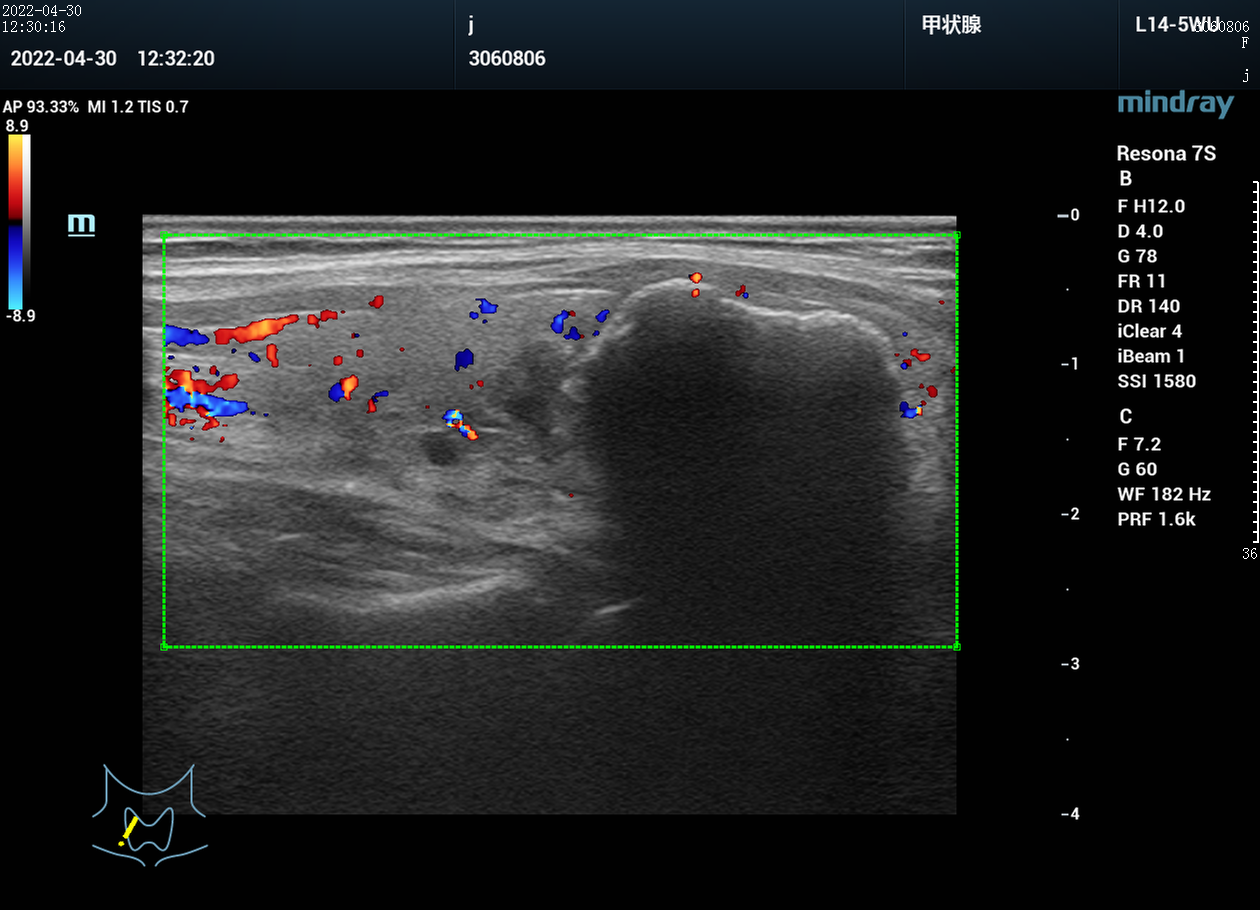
Ultrasound of the thyroid and neck.
Image 1: Colour Doppler.
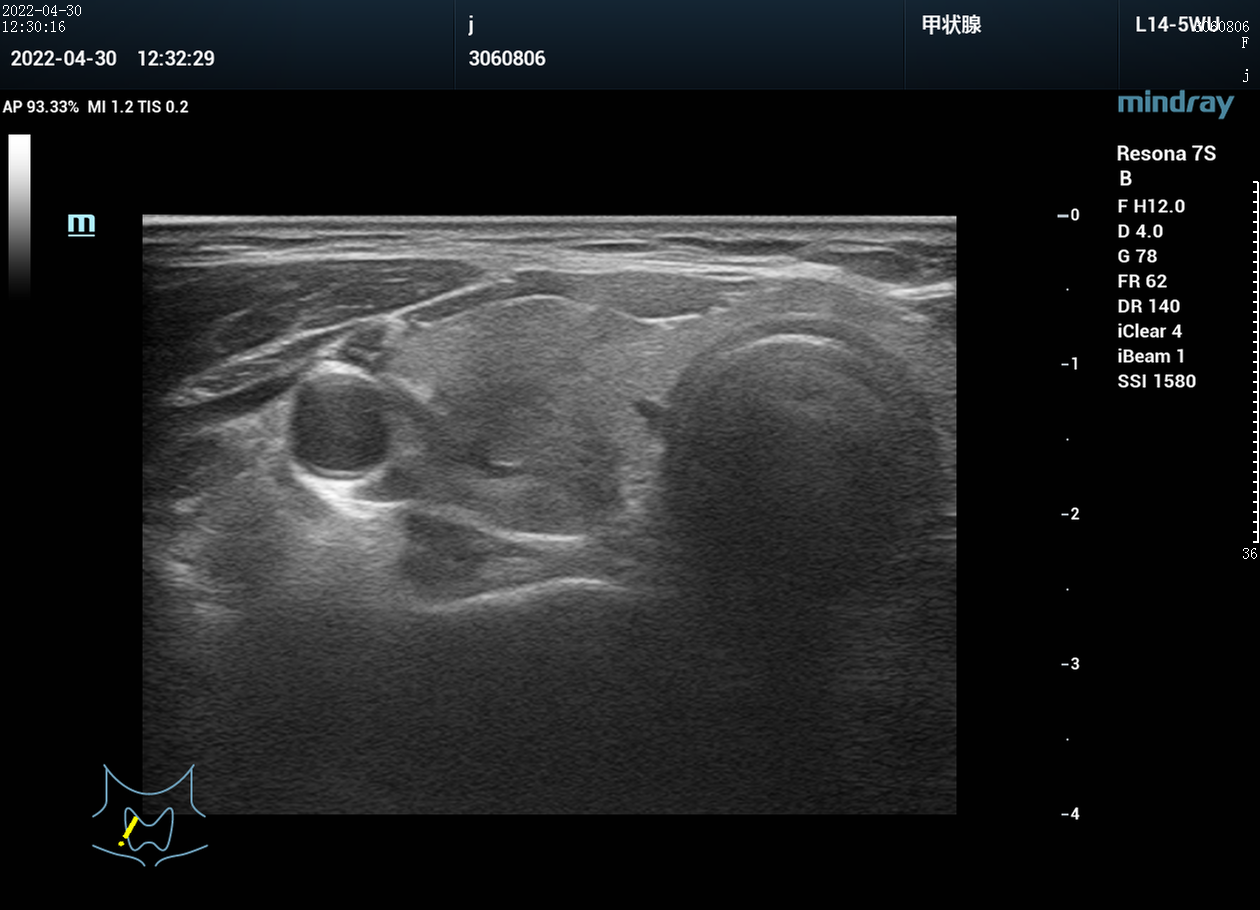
Image 2: B-mode.
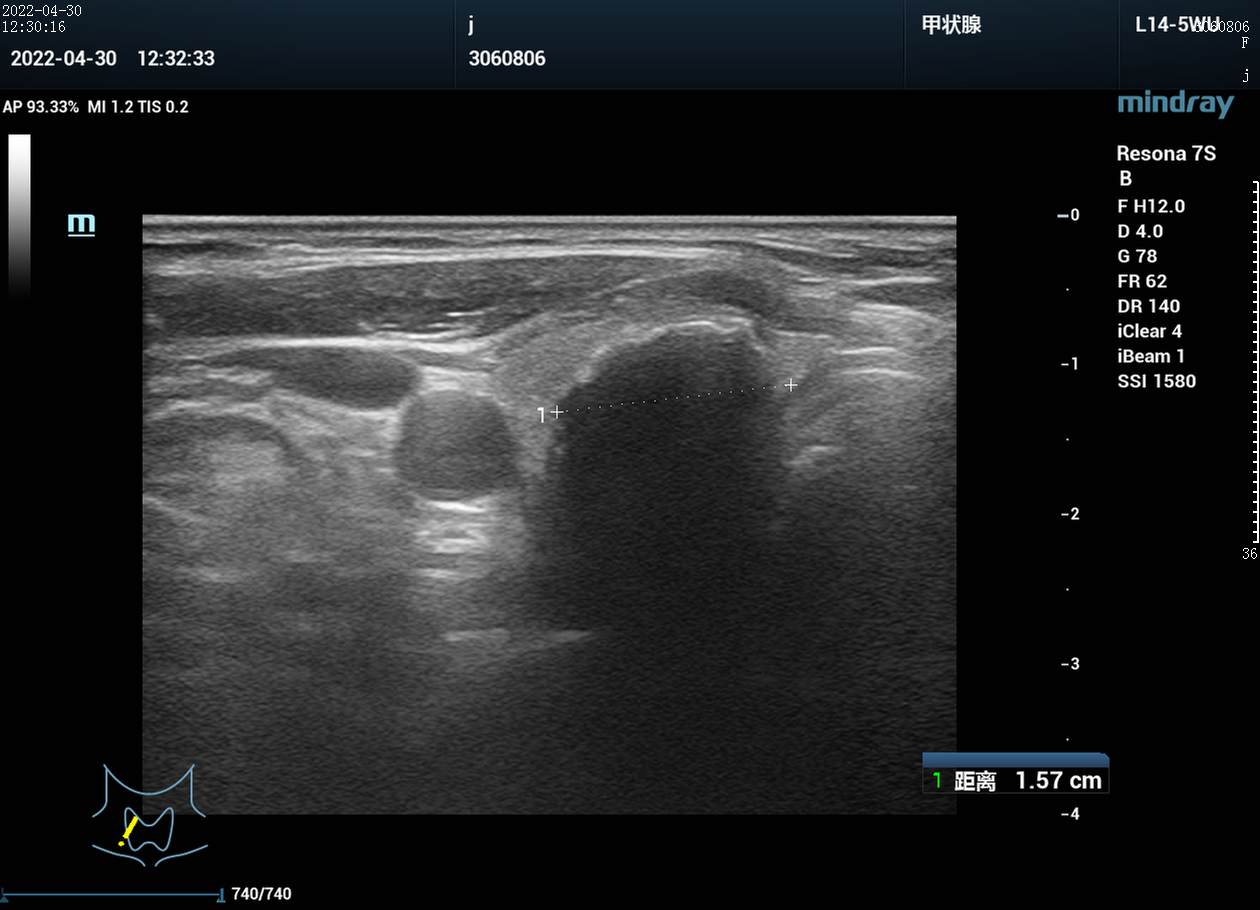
Image 3: B-mode, calipers placed.
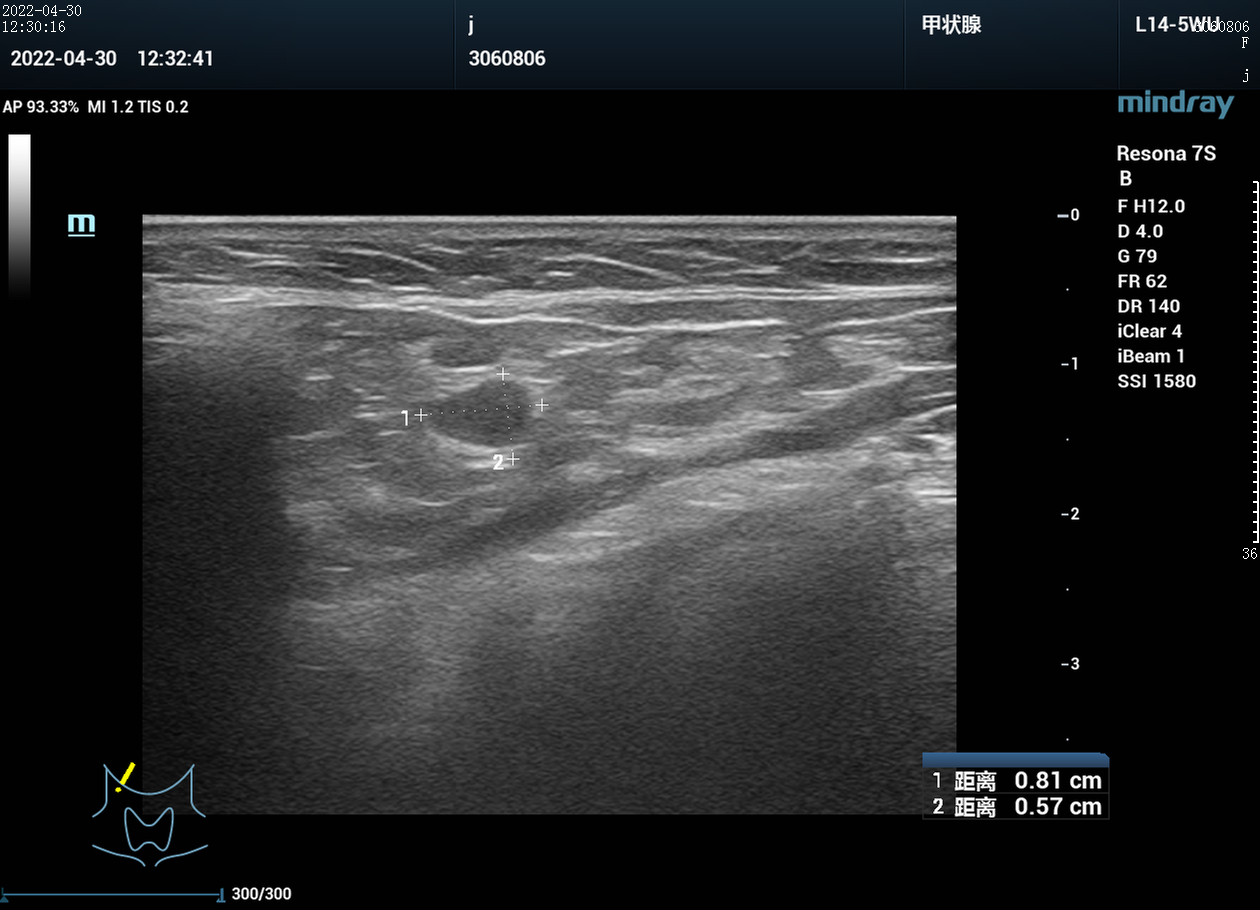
Image 4: B-mode, calipers placed.
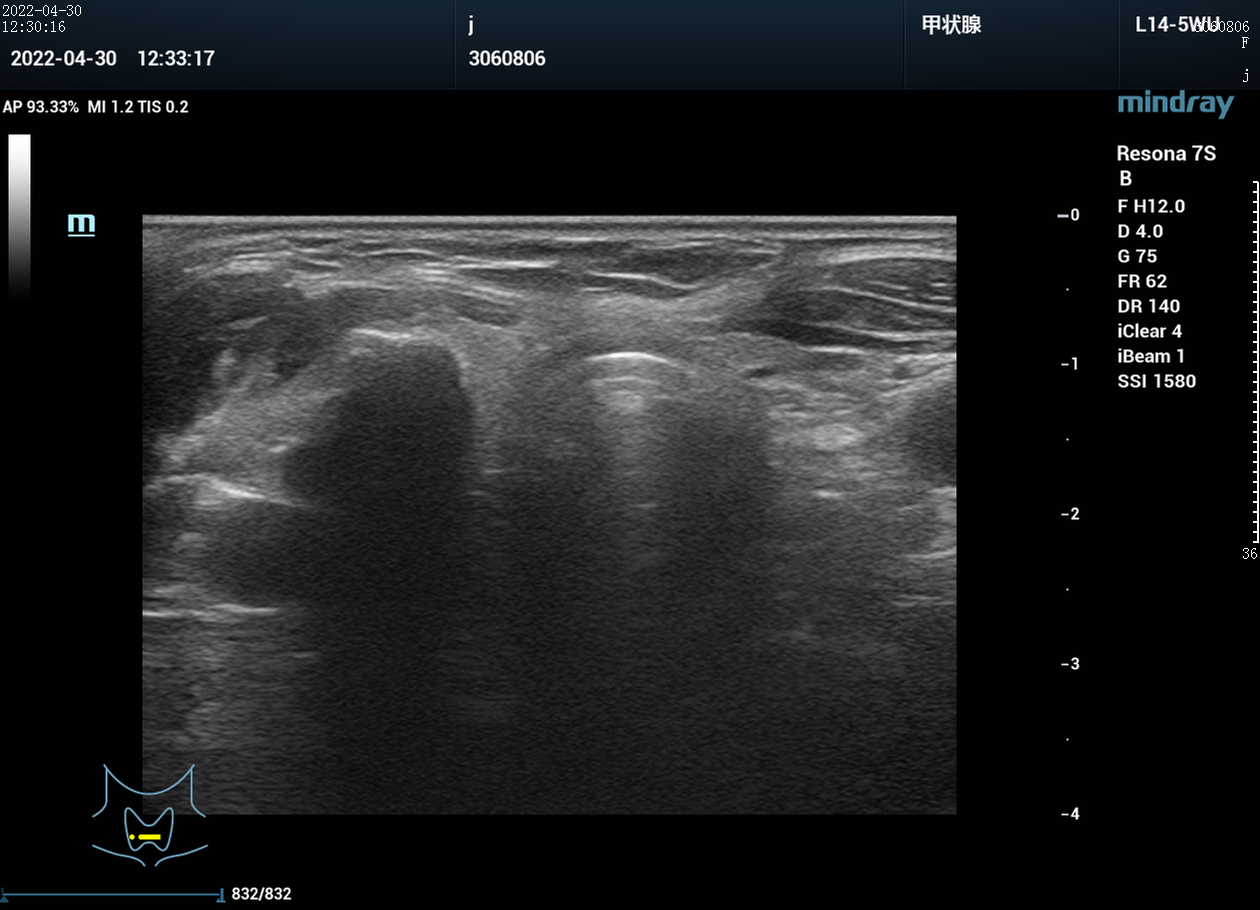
Image 5: B-mode, transverse.
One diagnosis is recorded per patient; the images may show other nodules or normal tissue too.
The thyroid tissue removed at surgery was benign on histology.